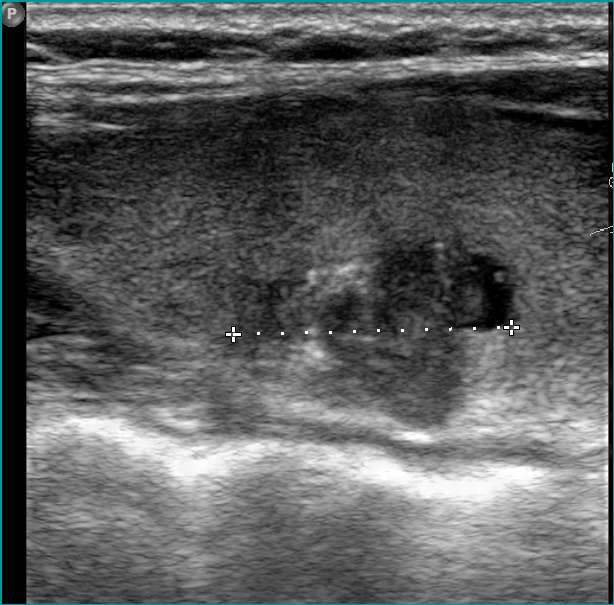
Ultrasound of the thyroid gland.
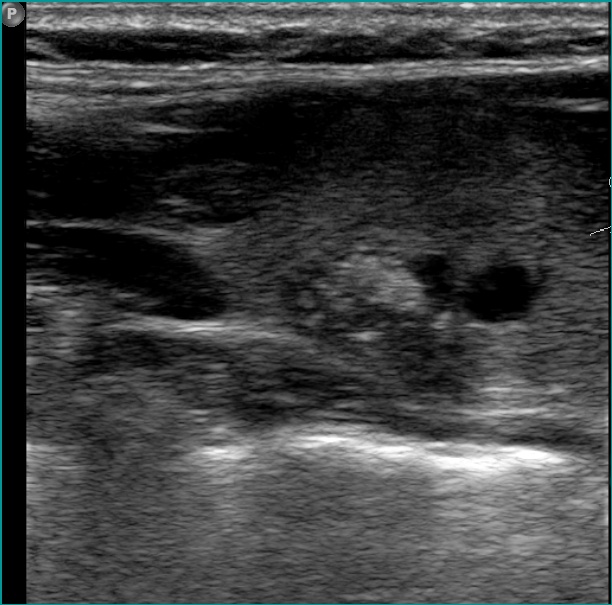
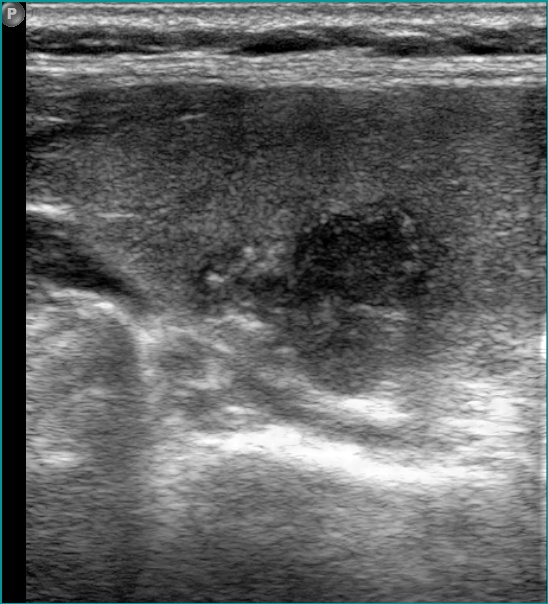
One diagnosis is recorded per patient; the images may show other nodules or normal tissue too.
{"images": [{"image": 1, "mode": "B-mode", "plane": "longitudinal", "calipers": true}, {"image": 2, "mode": "B-mode", "plane": null, "calipers": false}, {"image": 3, "mode": "B-mode", "plane": null, "calipers": false}], "surgical_pathology": "malignant"}